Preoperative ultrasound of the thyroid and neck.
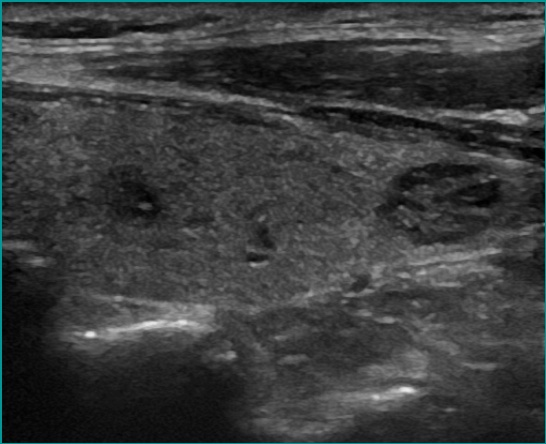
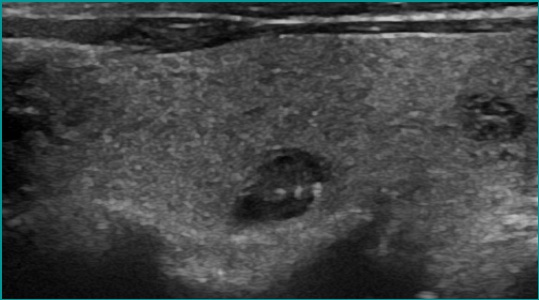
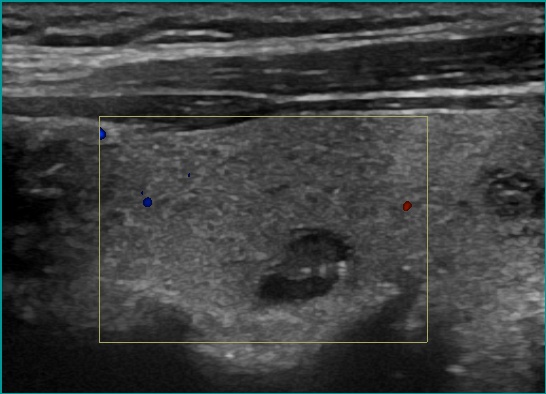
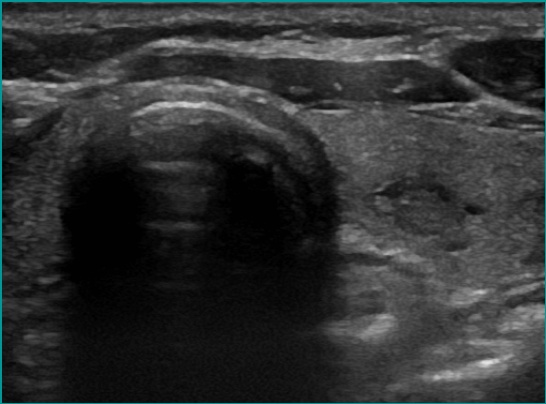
B-mode: images 1, 2 and 4. Doppler mode: image 3. Transverse: image 4. Longitudinal: image 2. No calipers are shown.
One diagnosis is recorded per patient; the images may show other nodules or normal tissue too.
Postoperative pathology: malignant.